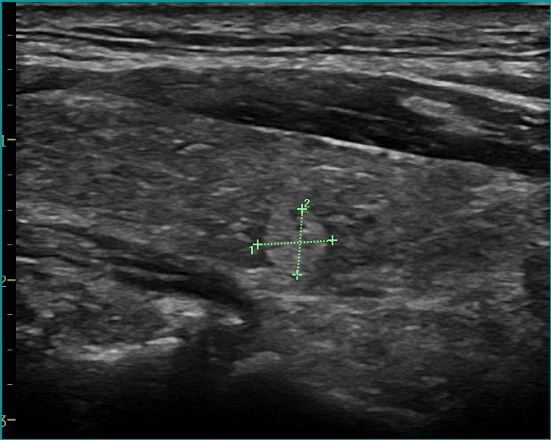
Neck ultrasound for thyroid disease.
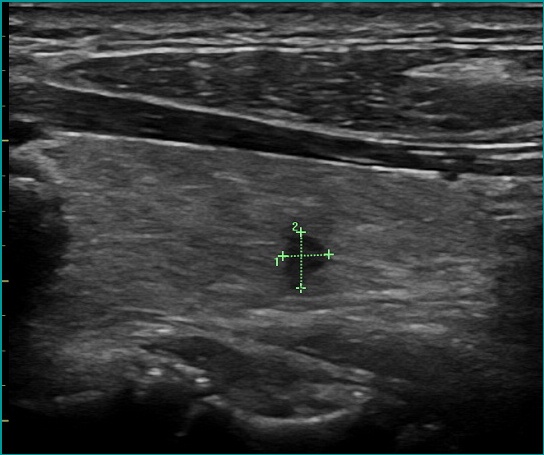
B-mode: all images. Longitudinal: all images. Calipers on all images.
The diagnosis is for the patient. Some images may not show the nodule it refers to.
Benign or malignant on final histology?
Surgical histology: malignant.